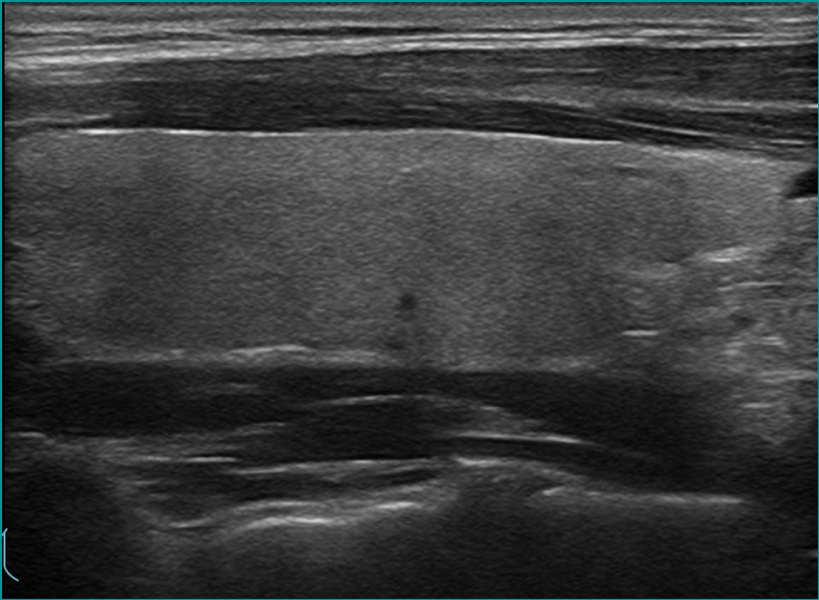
Ultrasound of the thyroid and neck.
Image 1: B-mode, longitudinal.
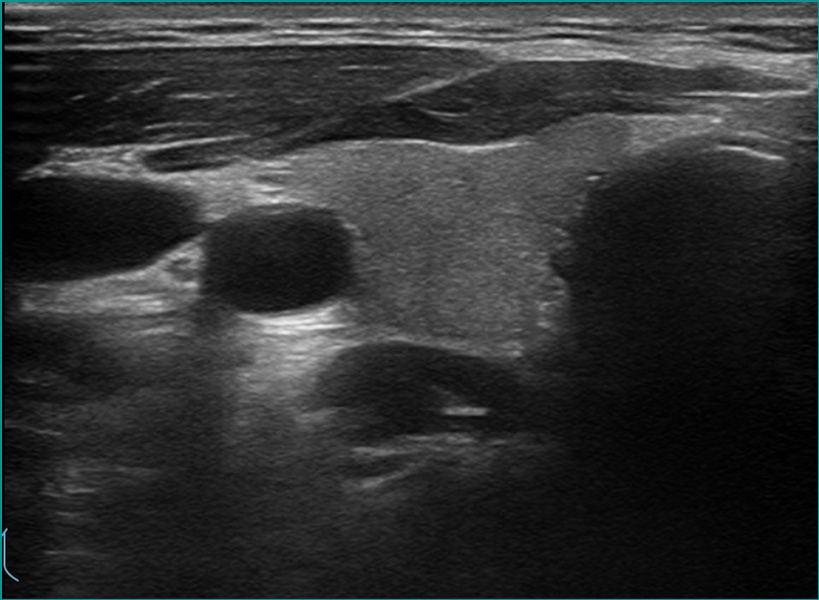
Image 2: B-mode, transverse.
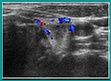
Image 3: Doppler mode.
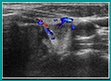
Image 4: Doppler mode.
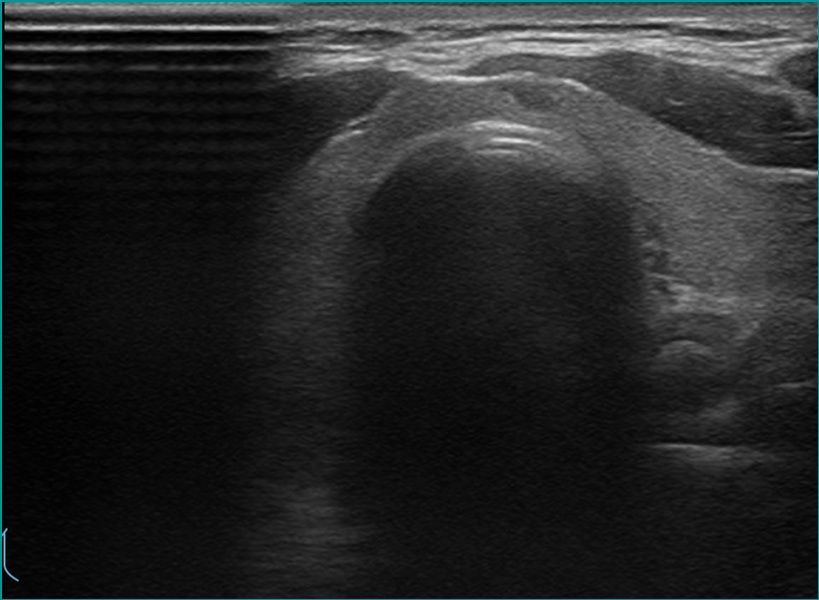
Image 5: B-mode, transverse.
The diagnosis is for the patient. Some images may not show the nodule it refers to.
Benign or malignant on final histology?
Surgical histology: malignant.